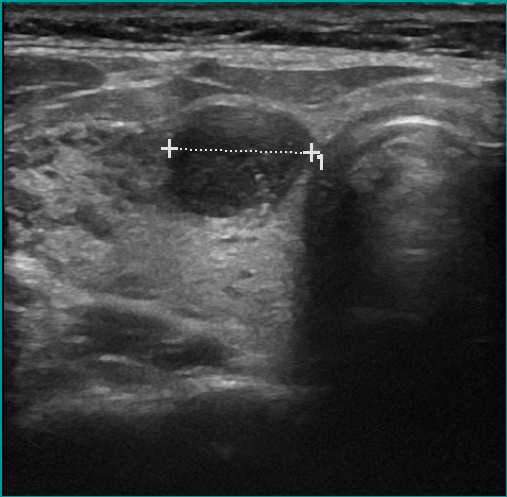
Ultrasound of the thyroid gland.
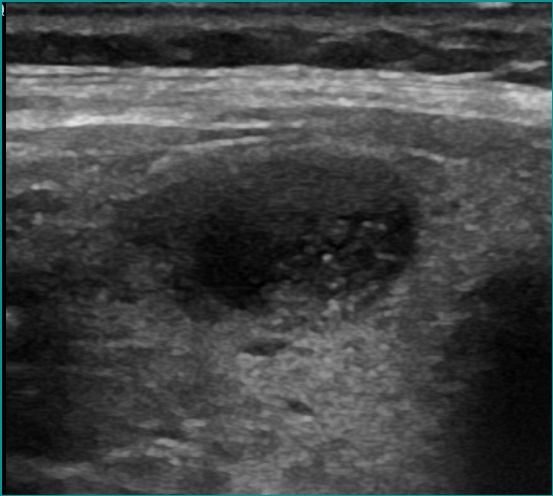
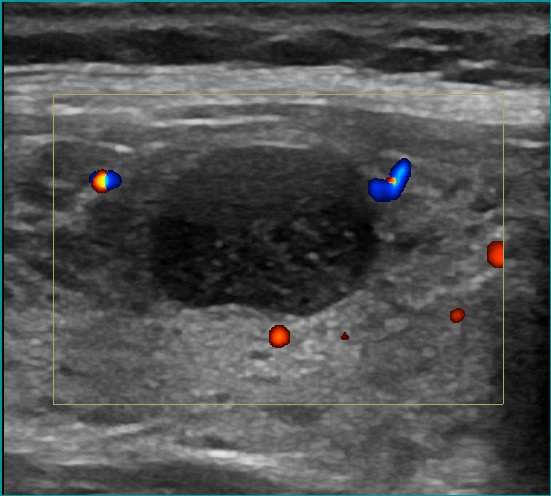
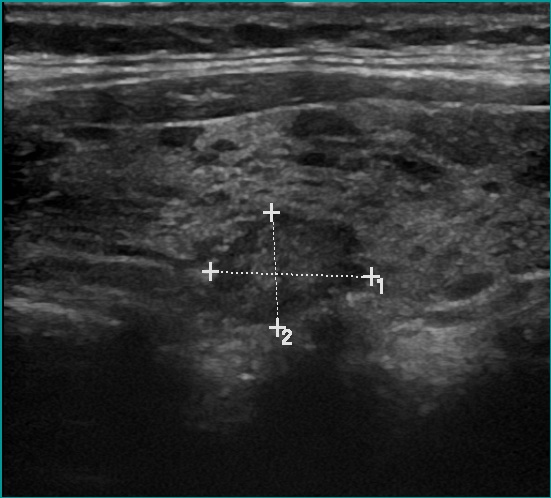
B-mode: images 1, 2 and 4. Colour Doppler: image 3. Transverse: image 1. Calipers on images 1 and 4.
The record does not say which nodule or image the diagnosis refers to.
Histology (surgical specimen): malignant.